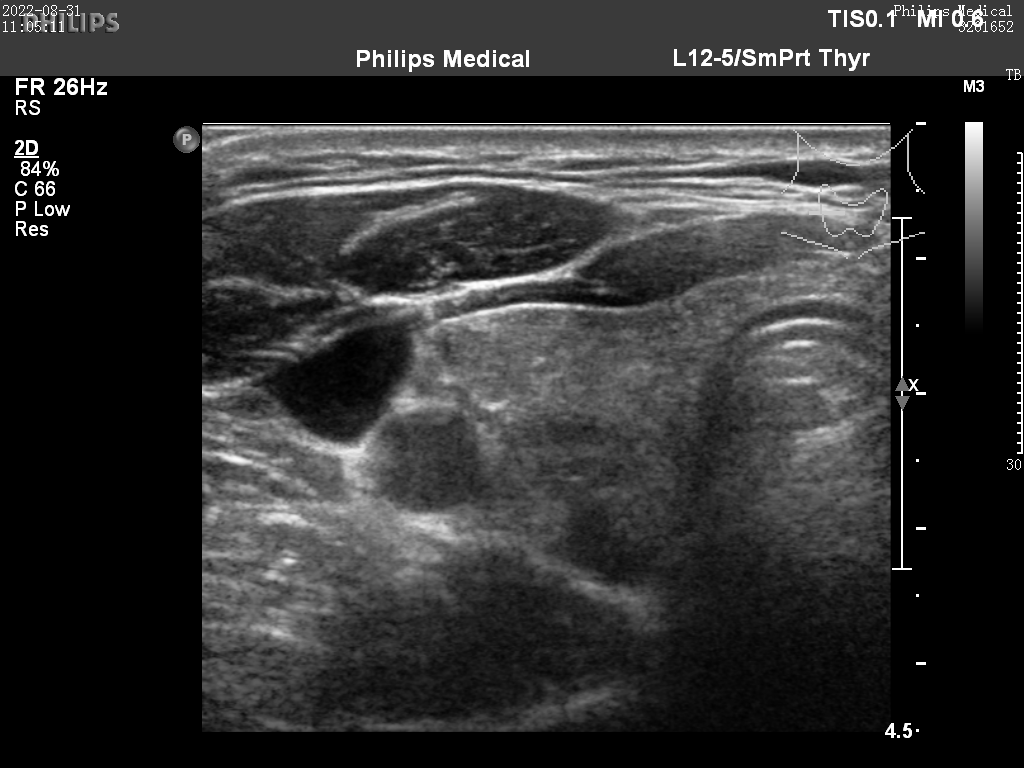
Ultrasound of the thyroid and neck.
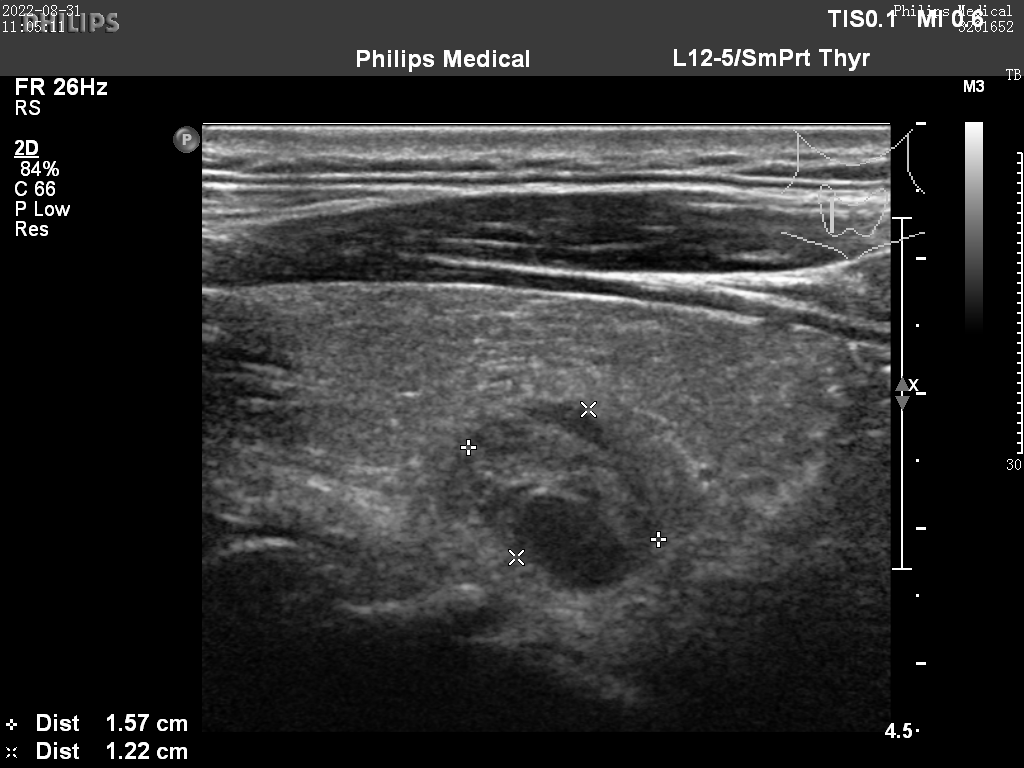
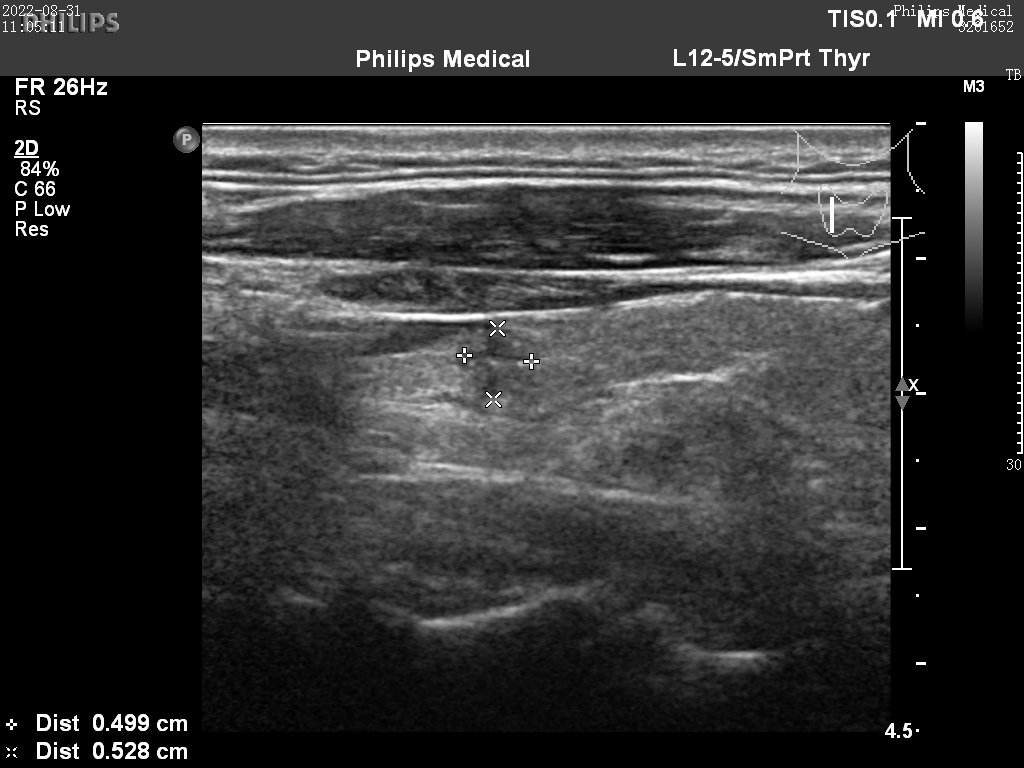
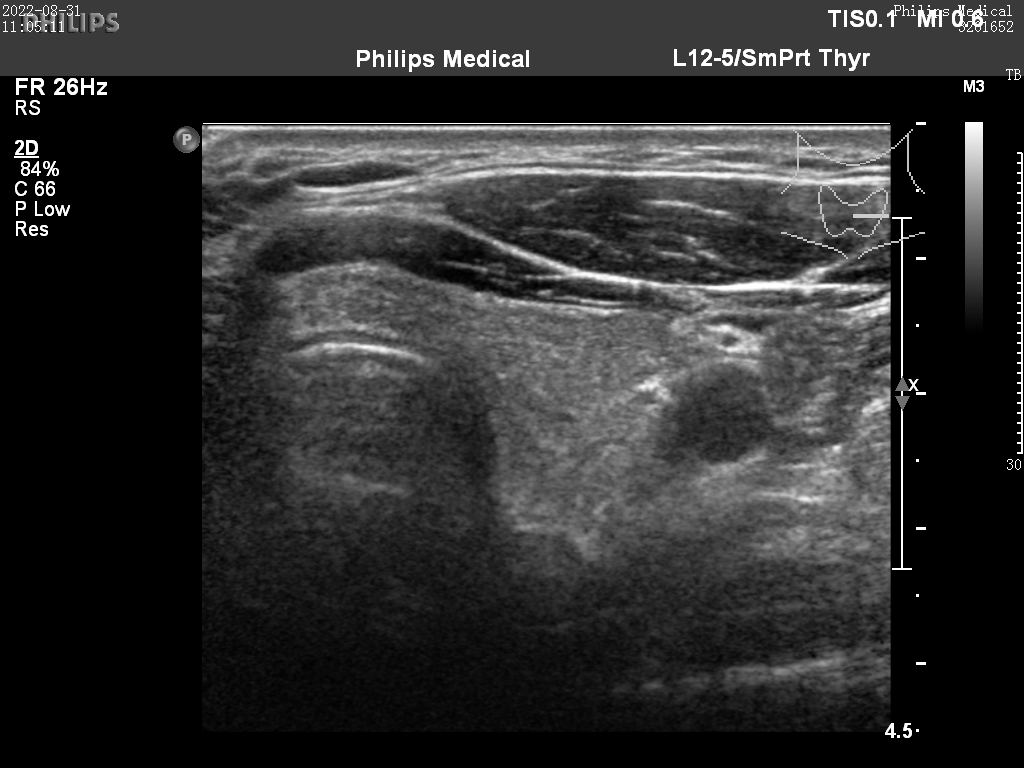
Grey-scale: all images. Transverse: images 1 and 4. Longitudinal: image 3. Calipers are placed on images 2 and 3.
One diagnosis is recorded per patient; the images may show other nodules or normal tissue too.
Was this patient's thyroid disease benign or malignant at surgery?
Pathology after thyroid surgery: malignant.